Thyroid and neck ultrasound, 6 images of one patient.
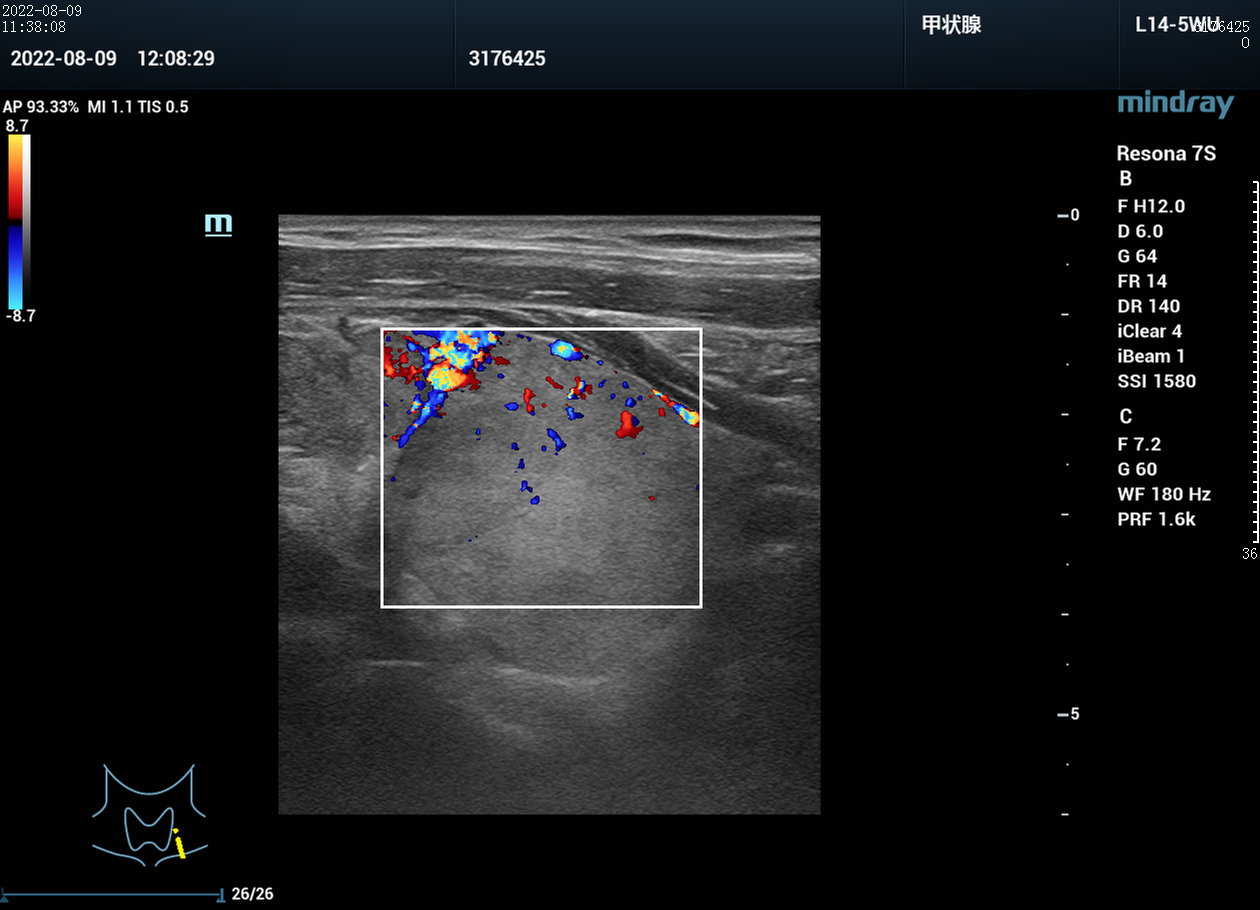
Image 1: Colour Doppler.
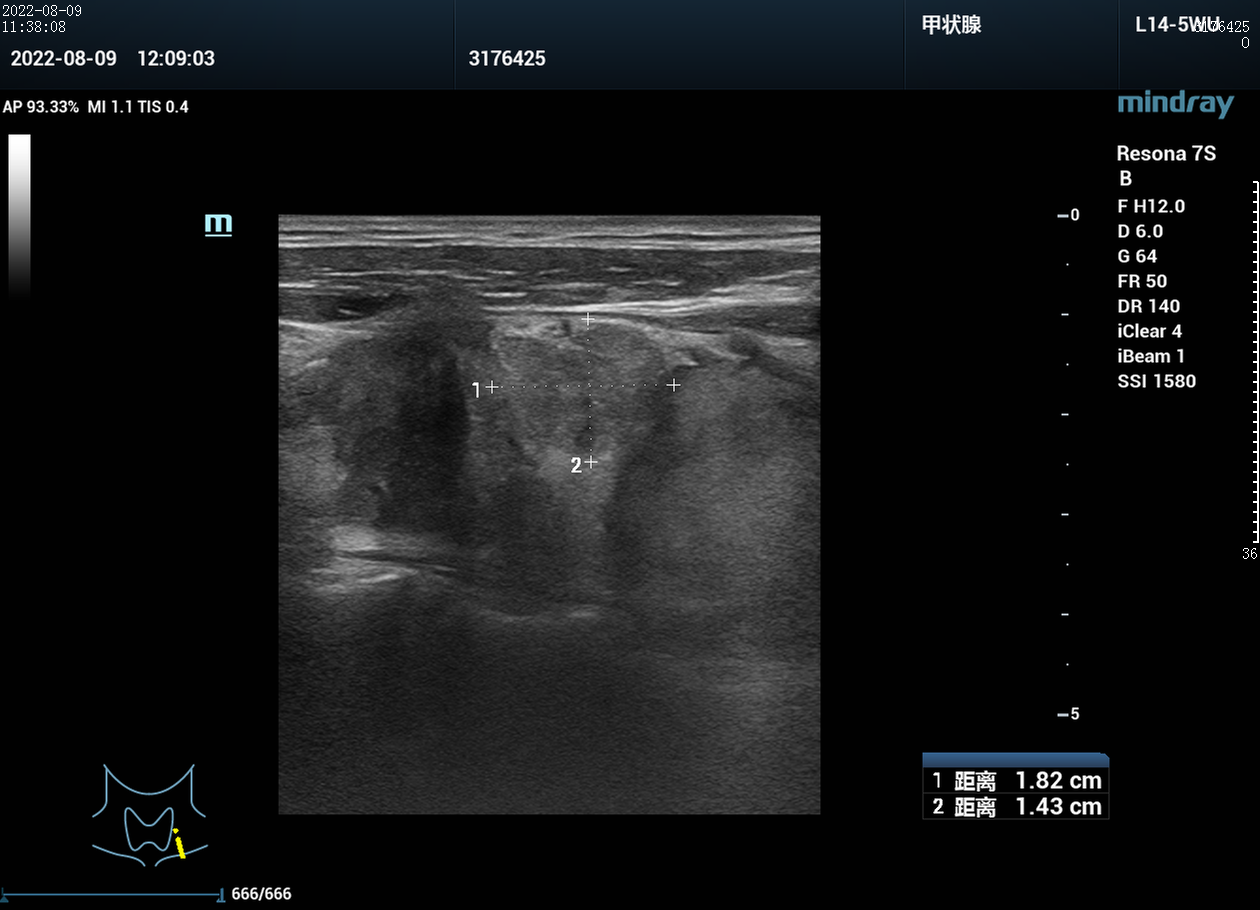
Image 2: Grey-scale, calipers placed.
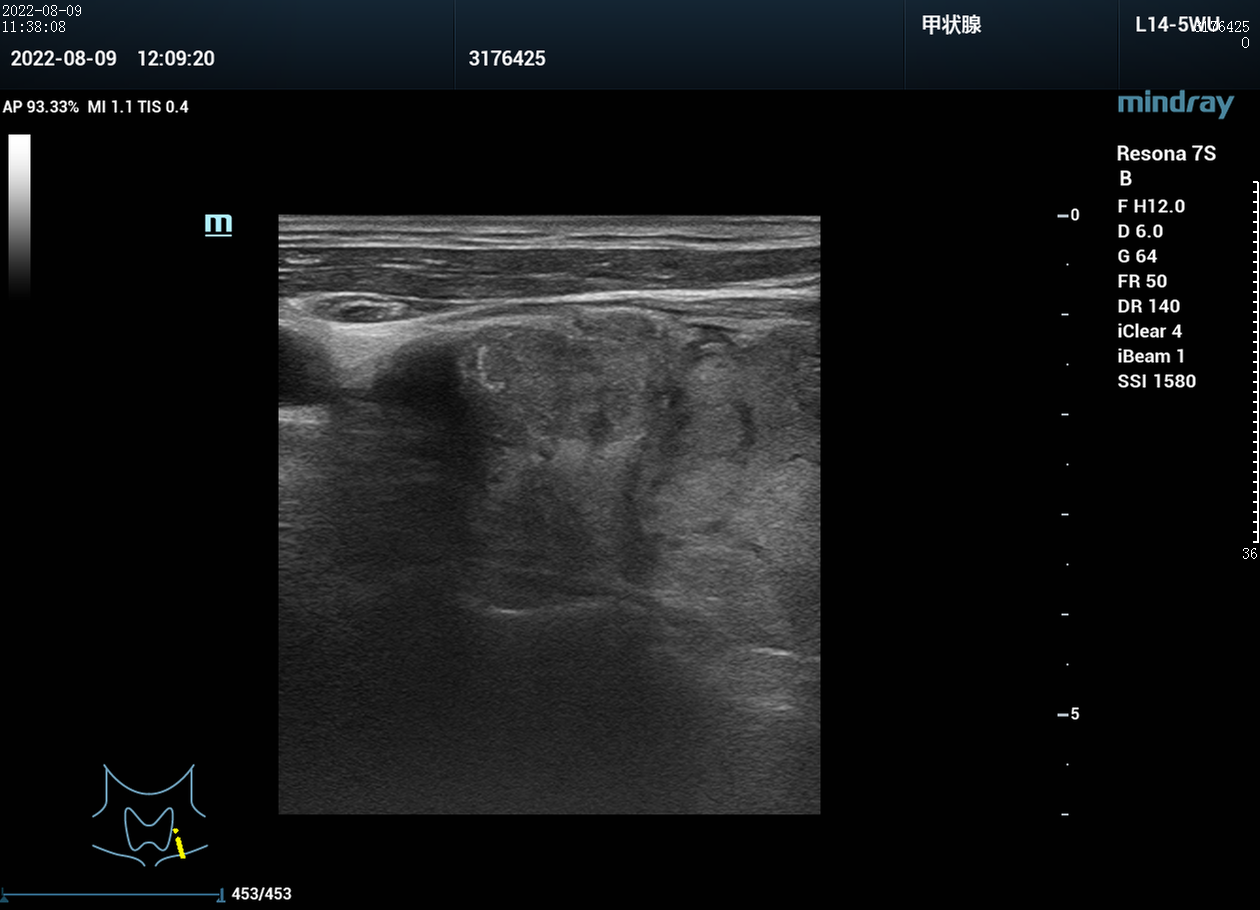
Image 3: Grey-scale.
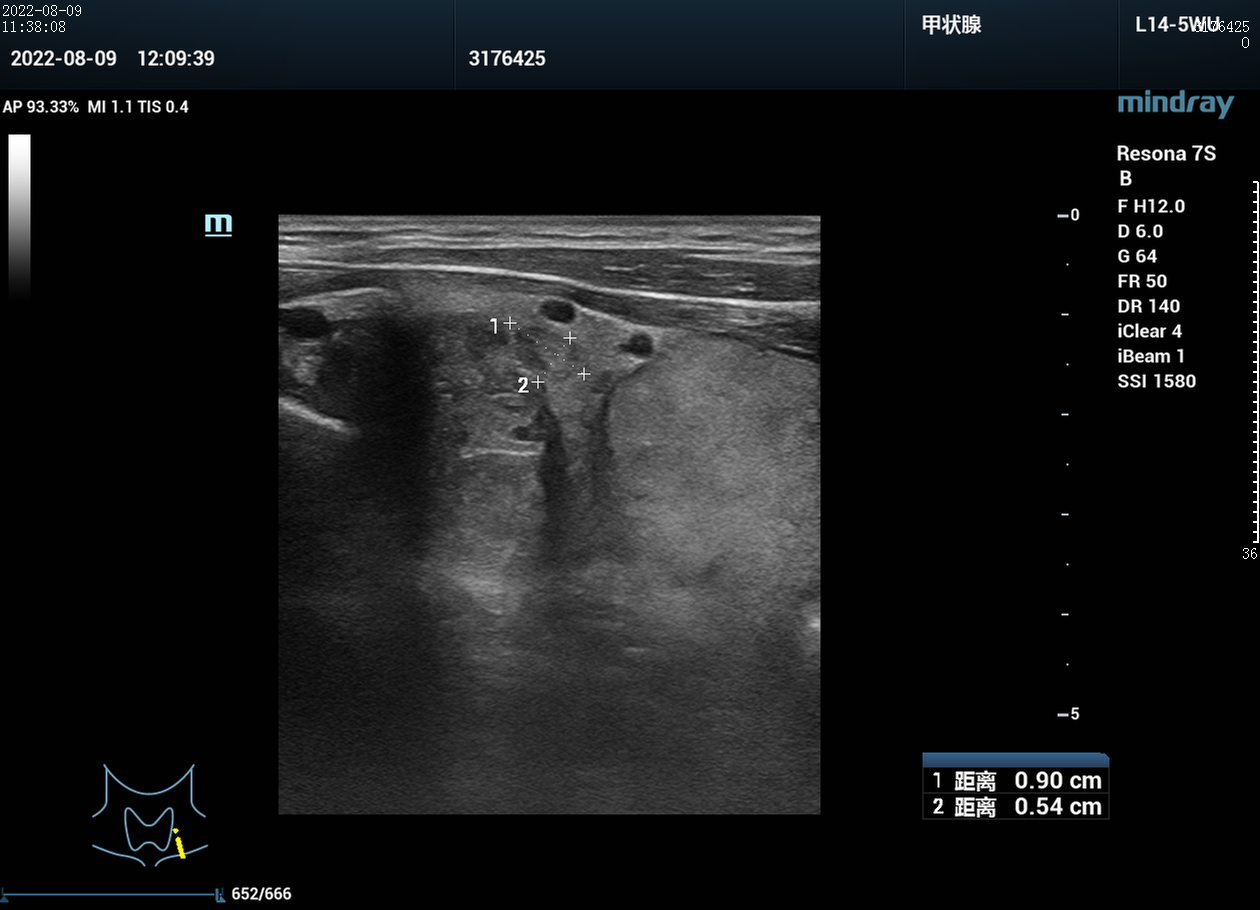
Image 4: Grey-scale, calipers placed.
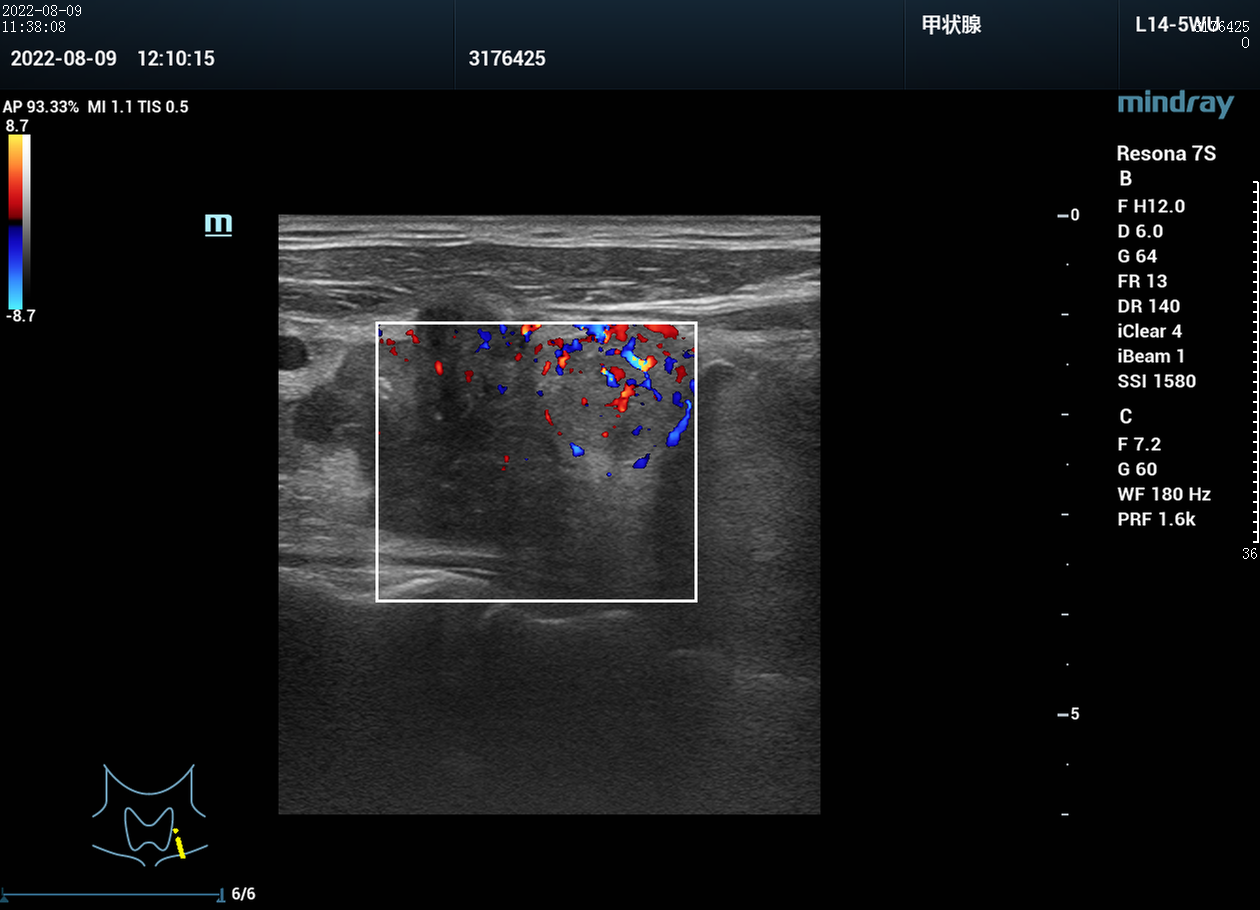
Image 5: Colour Doppler.
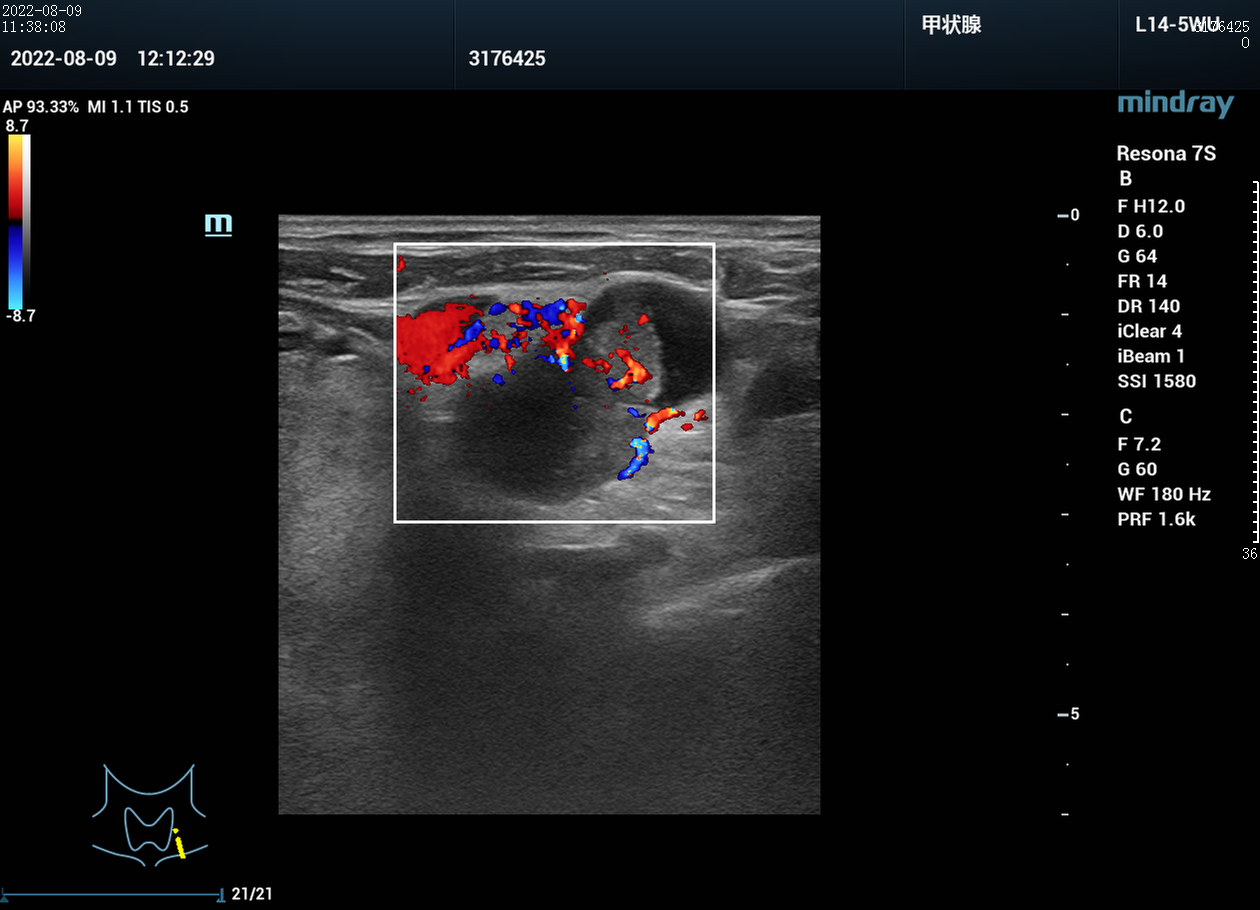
Image 6: Colour Doppler.
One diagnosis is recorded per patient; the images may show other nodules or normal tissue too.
Pathology outcome: malignant.